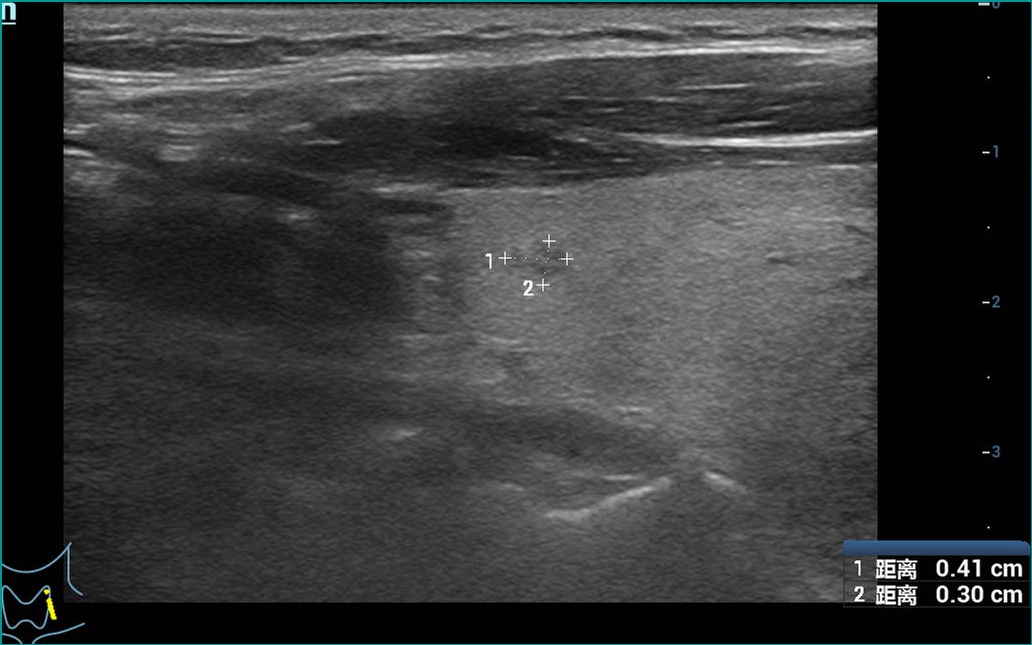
Thyroid and neck sonography.
Image 1: B-mode, longitudinal, with calipers.
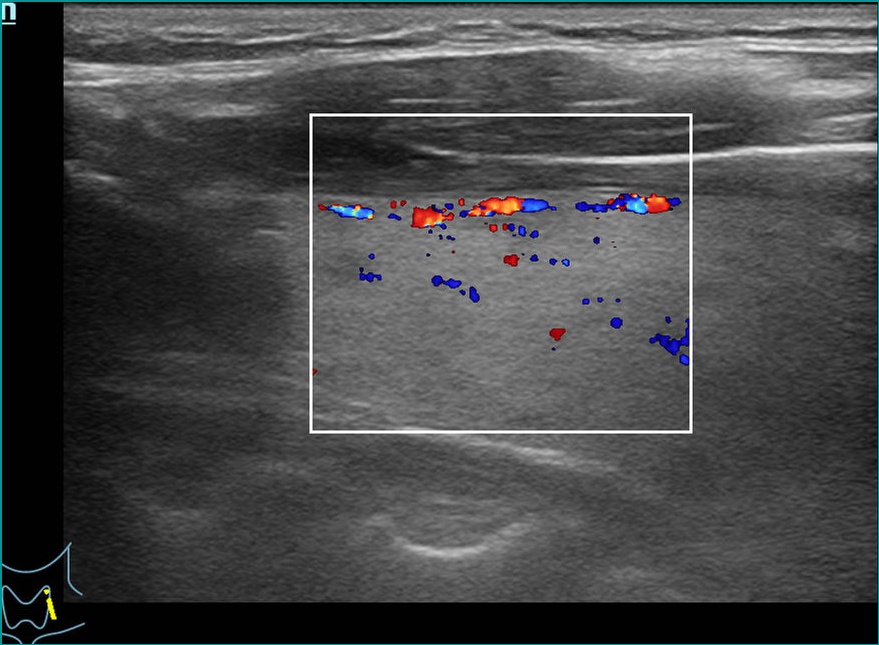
Image 2: Colour flow Doppler, longitudinal.
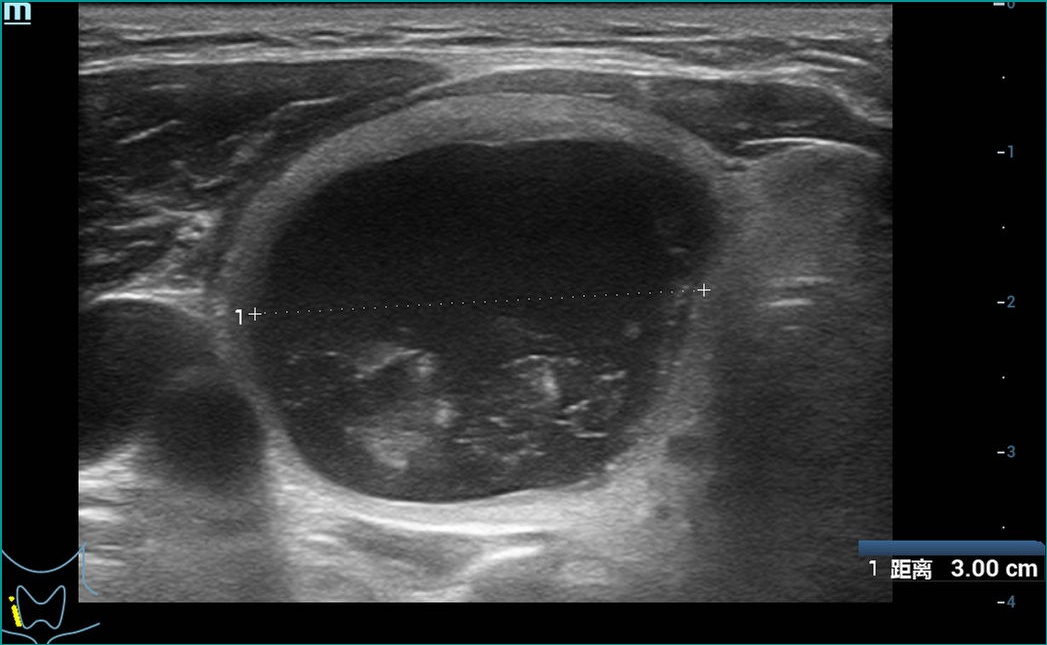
Image 3: B-mode, with calipers.
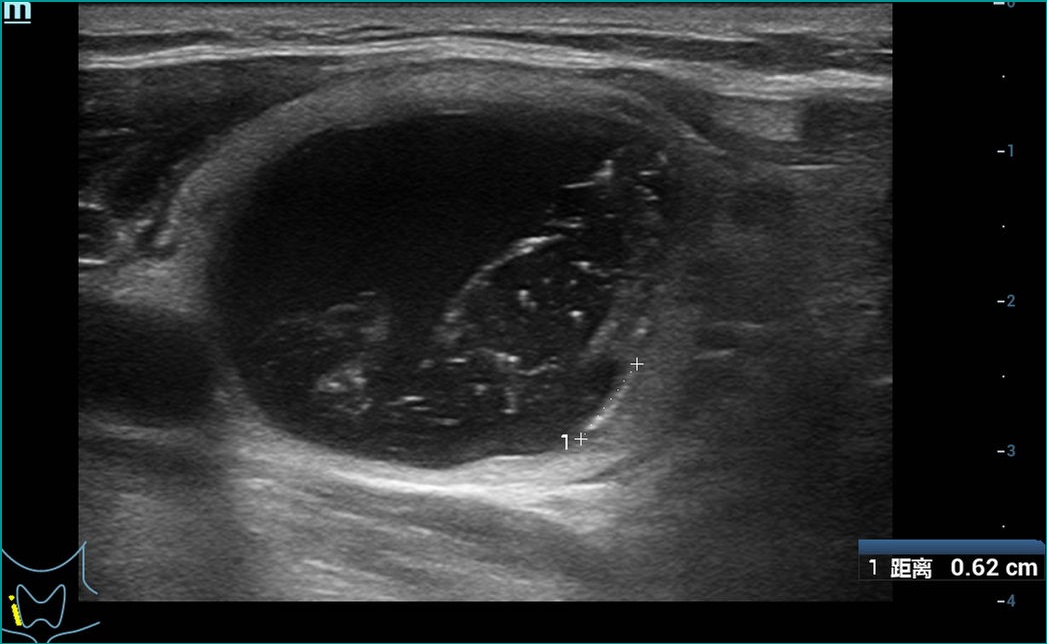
Image 4: B-mode, with calipers.
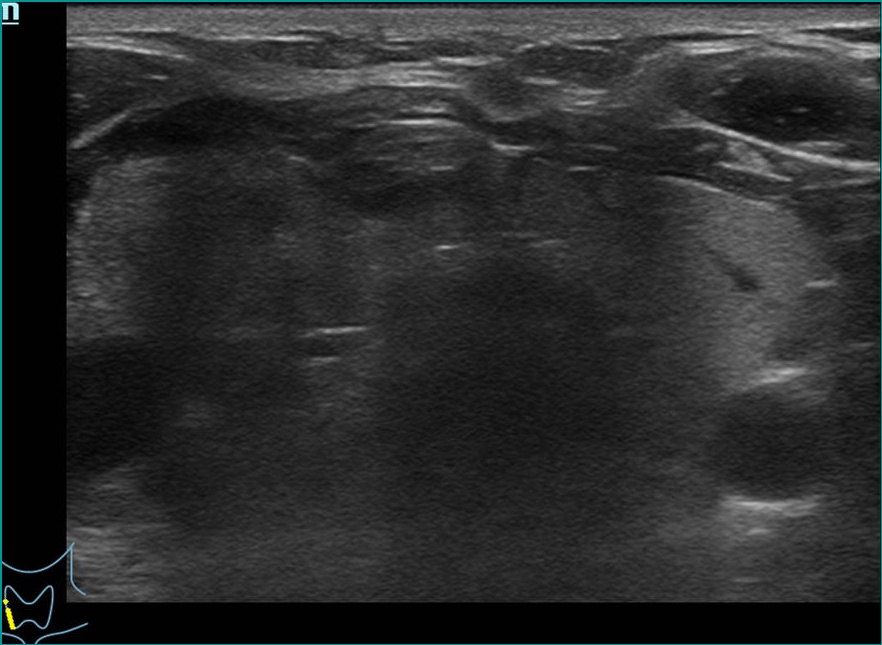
Image 5: B-mode.
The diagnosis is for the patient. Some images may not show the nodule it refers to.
The thyroid tissue removed at surgery was benign on histology.